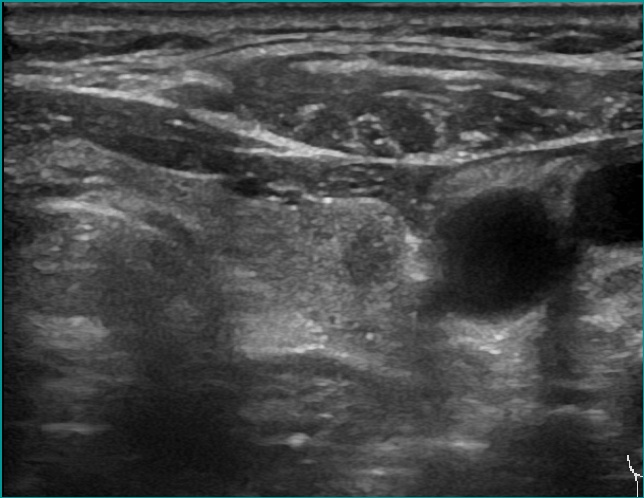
Ultrasound of the thyroid and neck.
Image 1: B-mode, transverse.
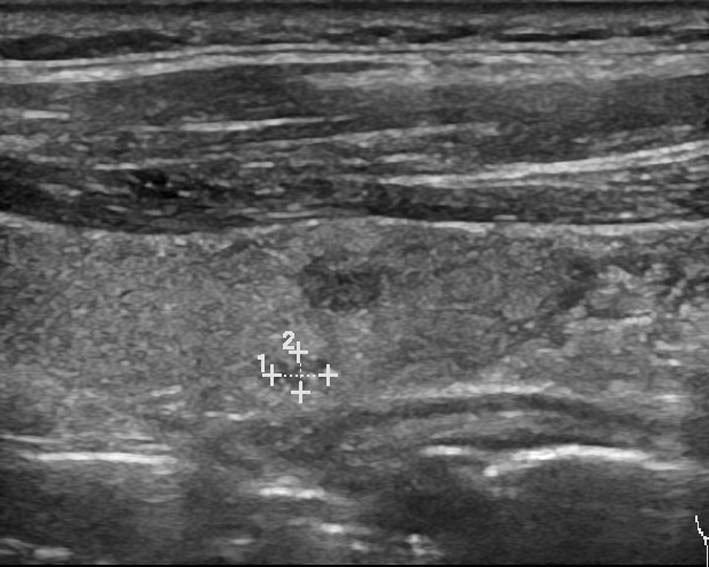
Image 2: B-mode, longitudinal, with calipers.
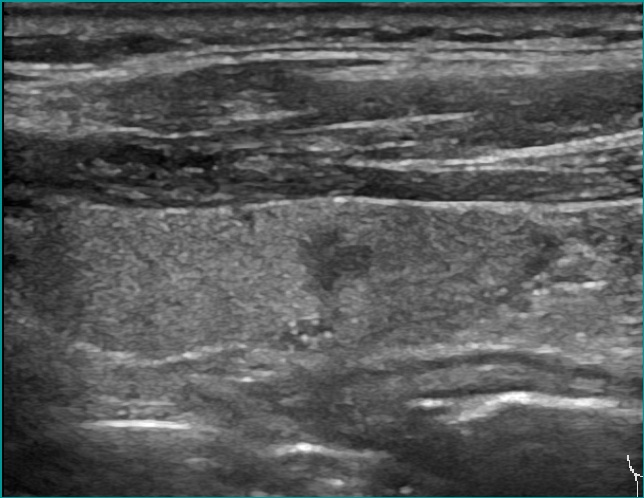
Image 3: B-mode, longitudinal.
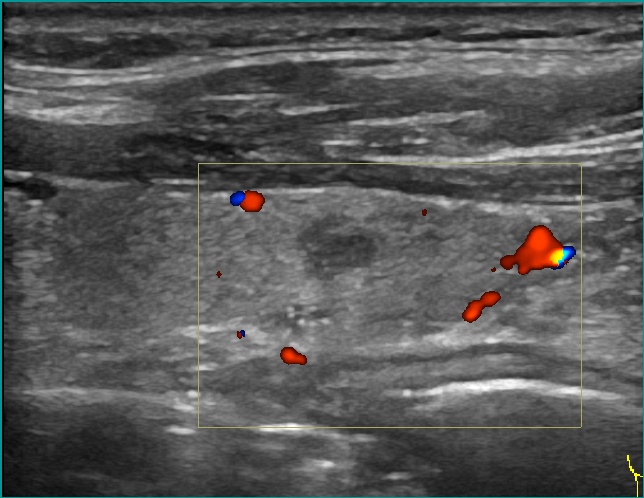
Image 4: Colour Doppler, longitudinal.
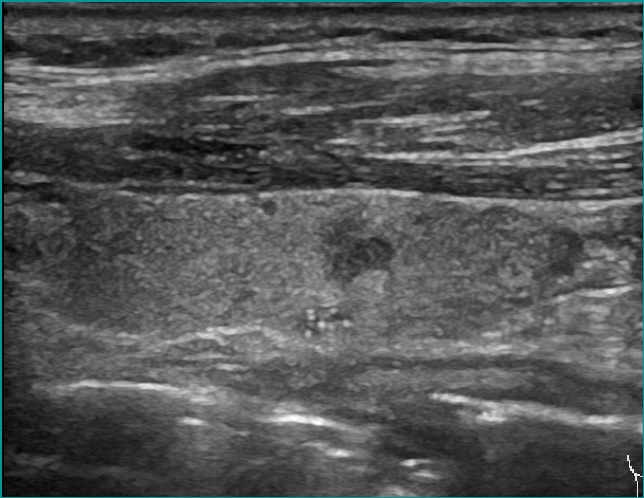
Image 5: B-mode, longitudinal.
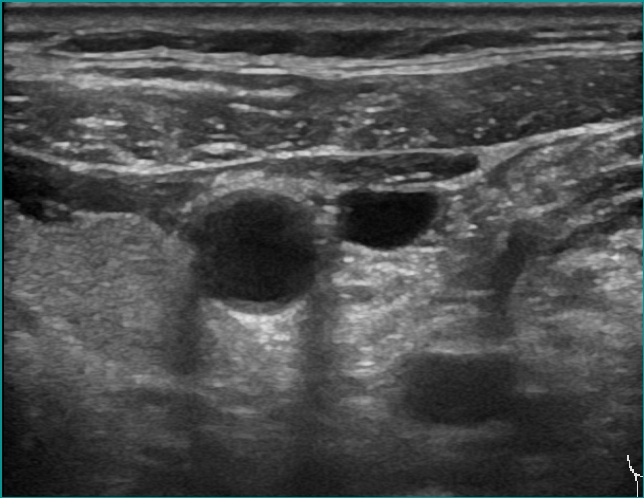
Image 6: B-mode.
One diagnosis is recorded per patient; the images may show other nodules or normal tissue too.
Histology (surgical specimen): malignant.